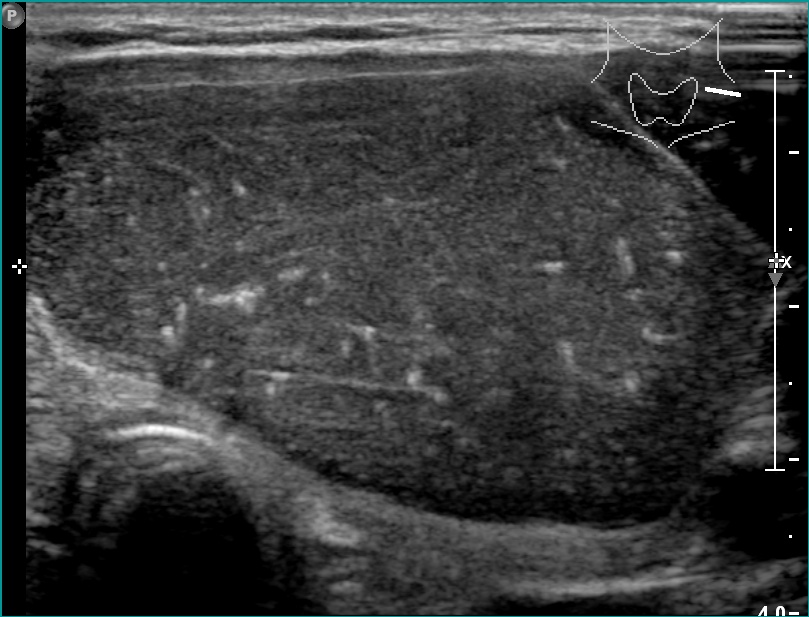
Ultrasound of the thyroid gland.
Image 1: Grey-scale, with calipers.
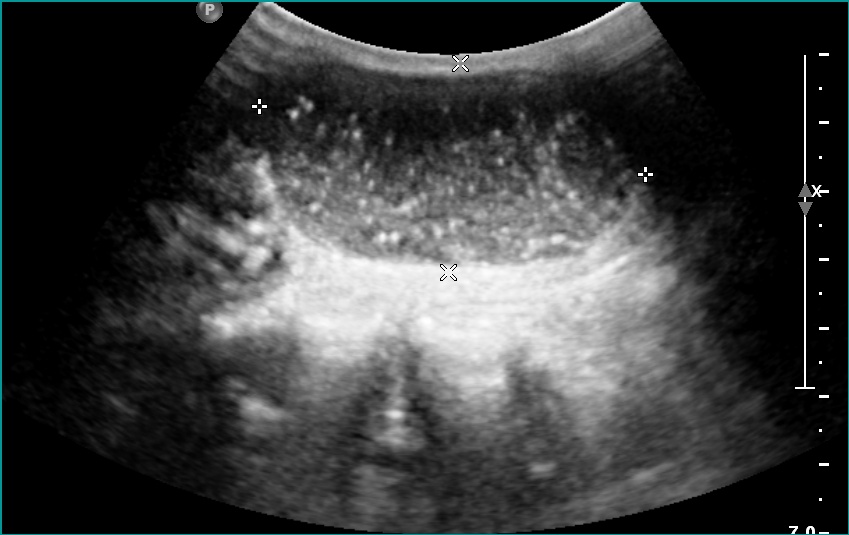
Image 2: Grey-scale, with calipers.
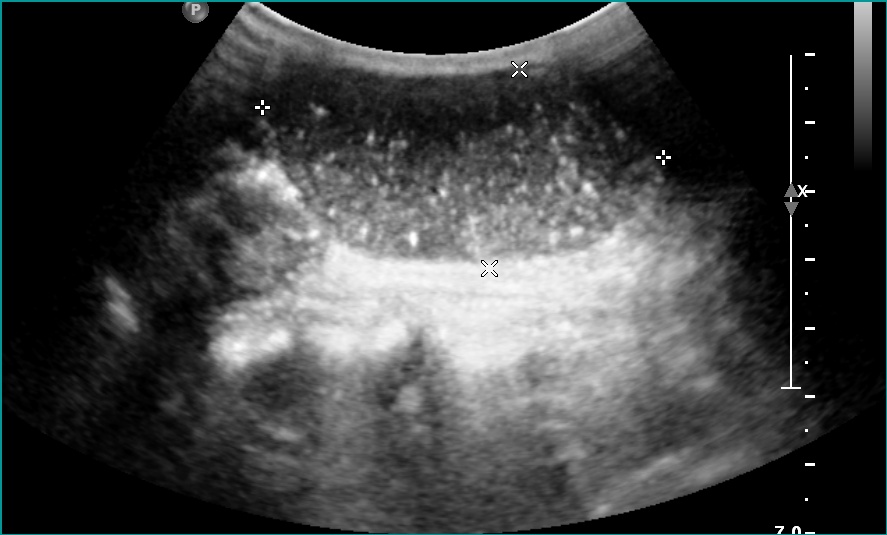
Image 3: Grey-scale, with calipers.
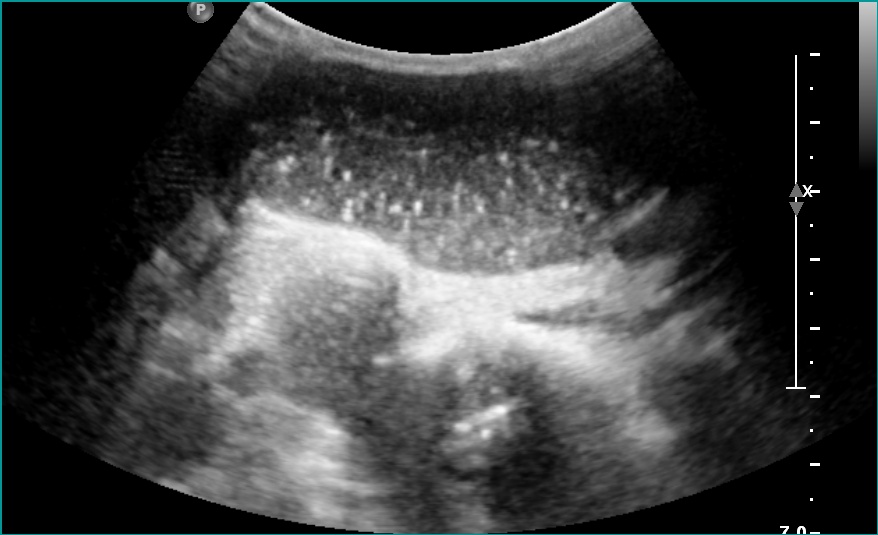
Image 4: Grey-scale.
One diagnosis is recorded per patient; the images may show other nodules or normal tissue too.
The thyroid tissue removed at surgery was benign on histology.